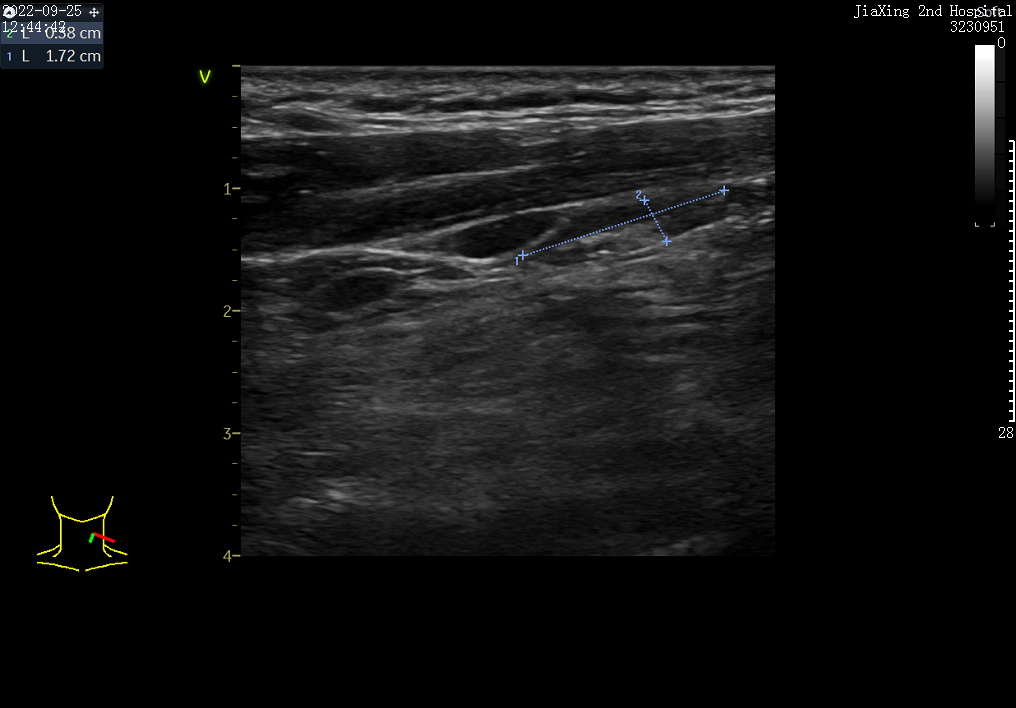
Thyroid ultrasound examination, with neck views.
Image 1: B-mode, with calipers.
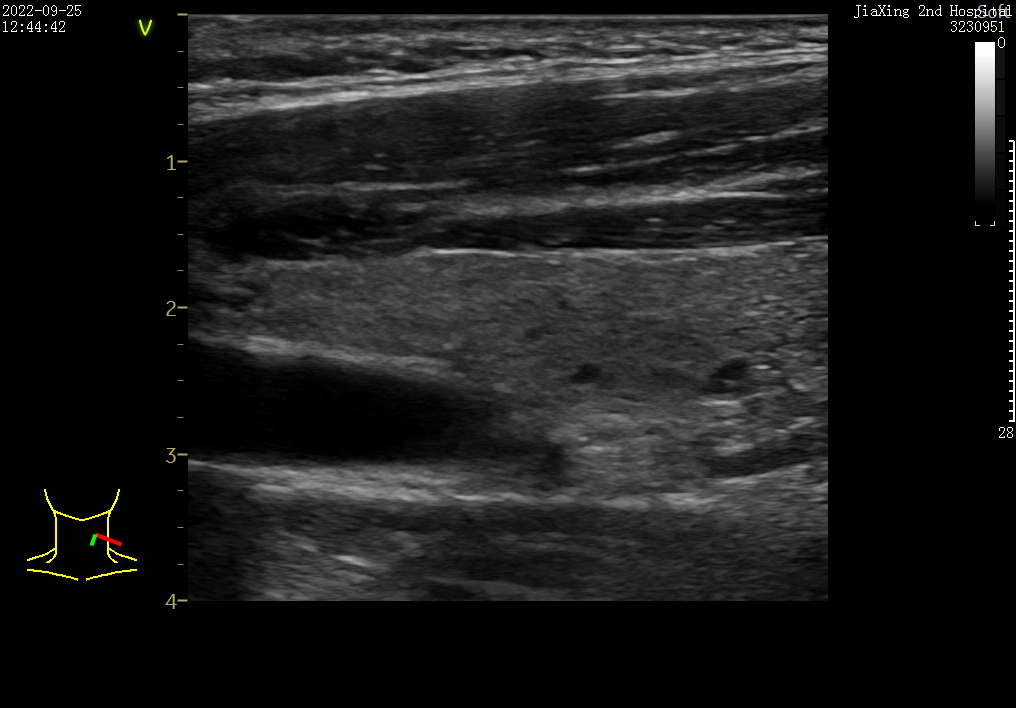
Image 2: B-mode.
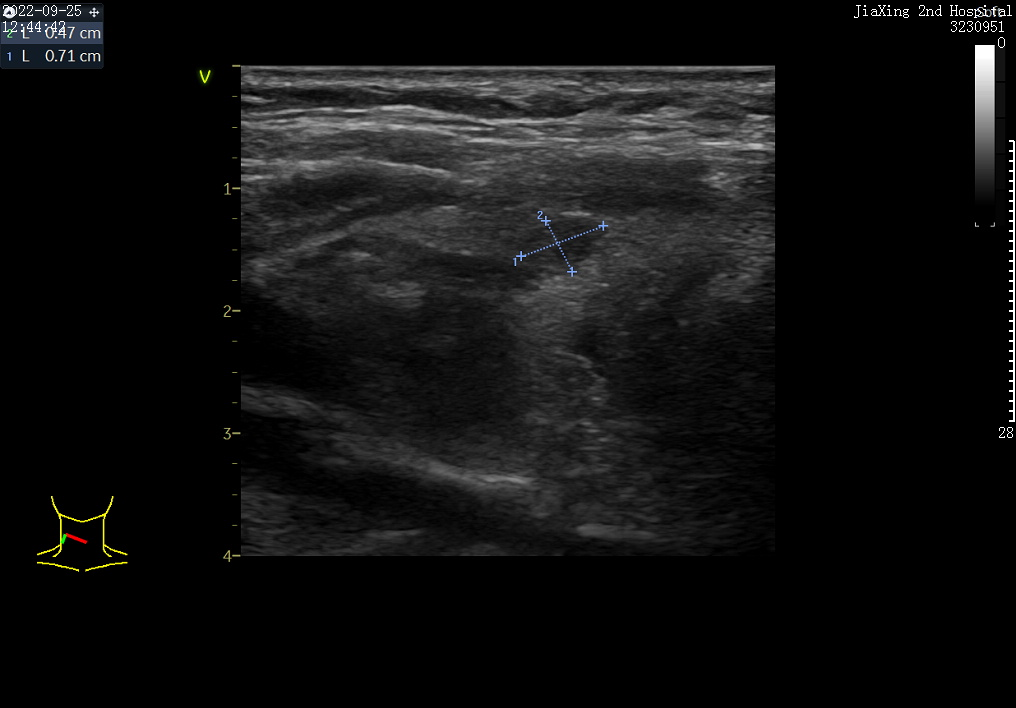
Image 3: B-mode, with calipers.
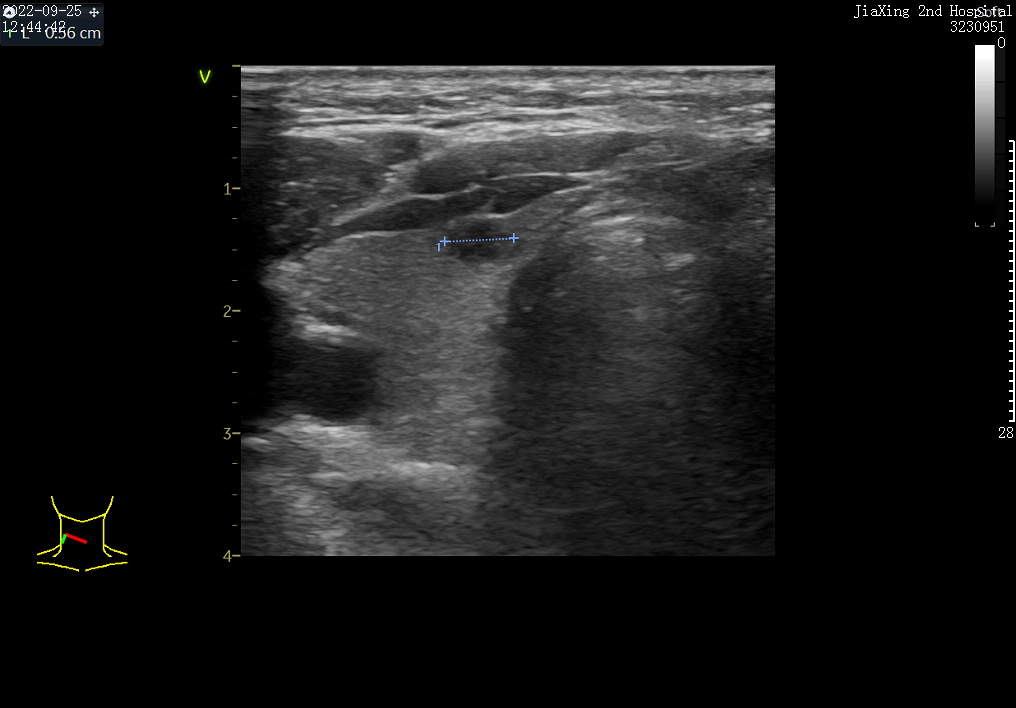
Image 4: B-mode, with calipers.
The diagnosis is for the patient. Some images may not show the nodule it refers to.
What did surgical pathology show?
The thyroid tissue removed at surgery was benign on histology.